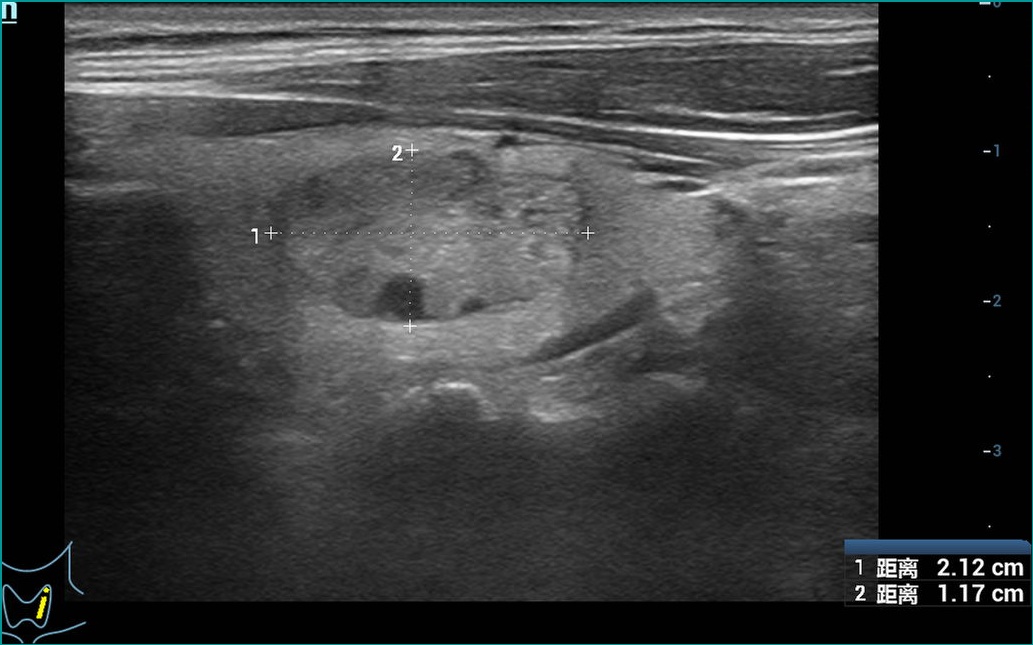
Thyroid and neck sonography.
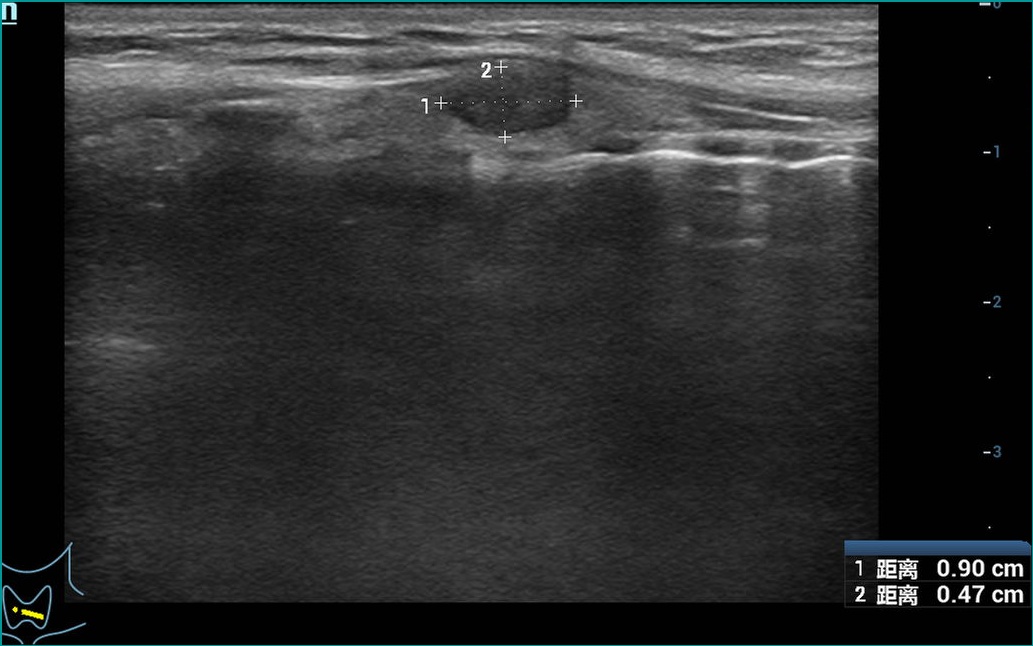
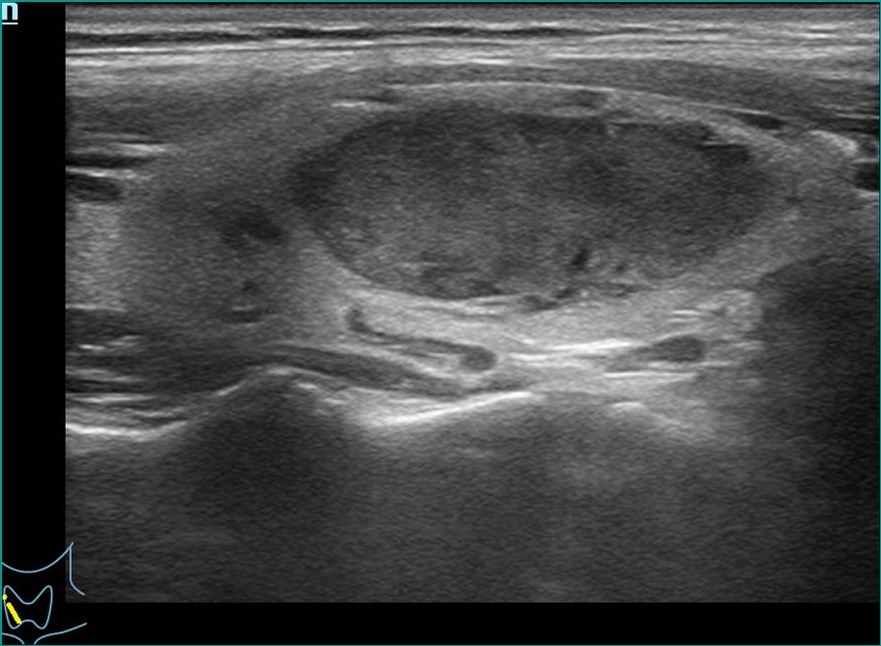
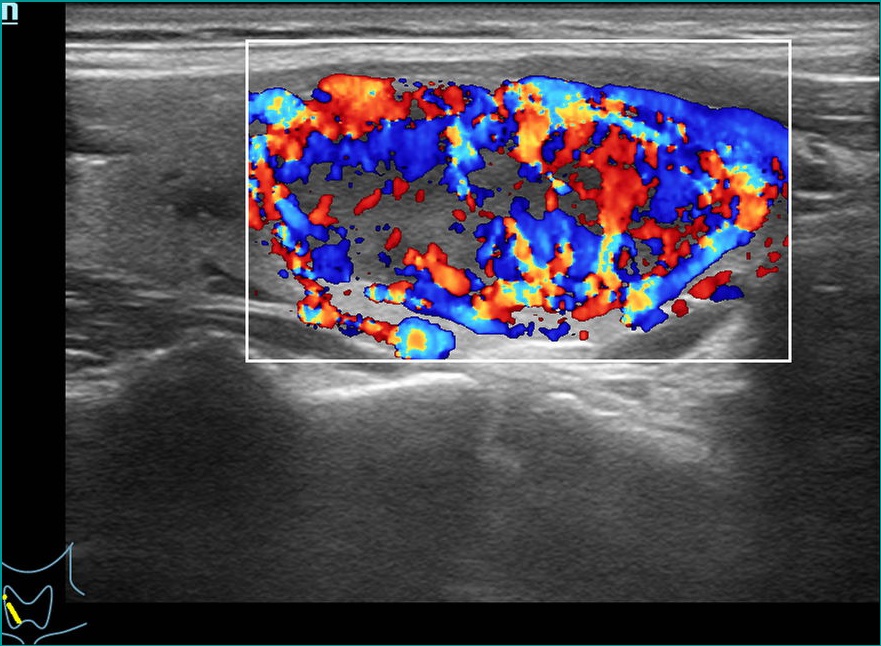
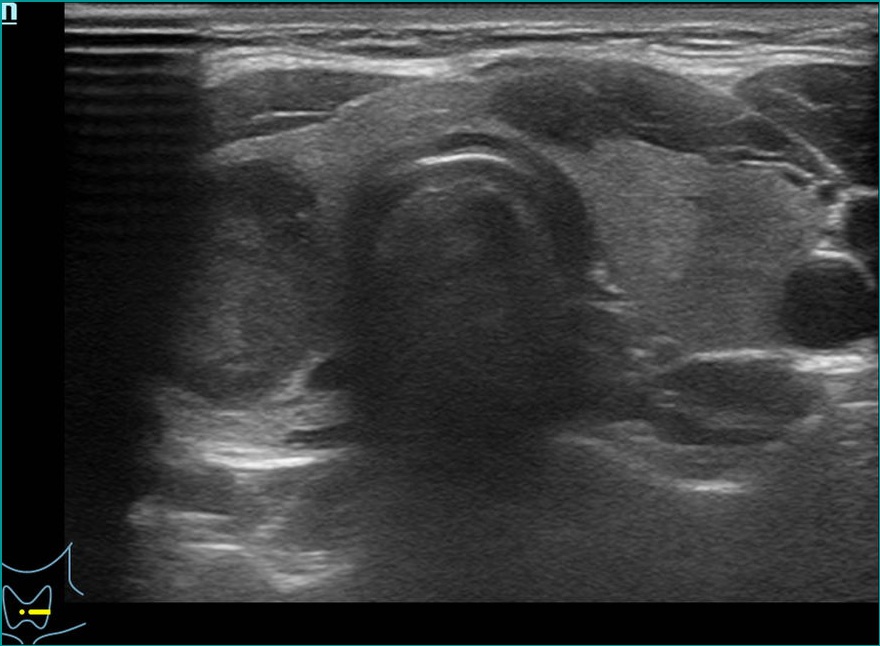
B-mode: images 1, 2, 3 and 5. Colour Doppler: image 4. Transverse: image 5. Calipers are placed on images 1 and 2.
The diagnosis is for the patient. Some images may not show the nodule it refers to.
Final histological diagnosis after thyroidectomy: malignant.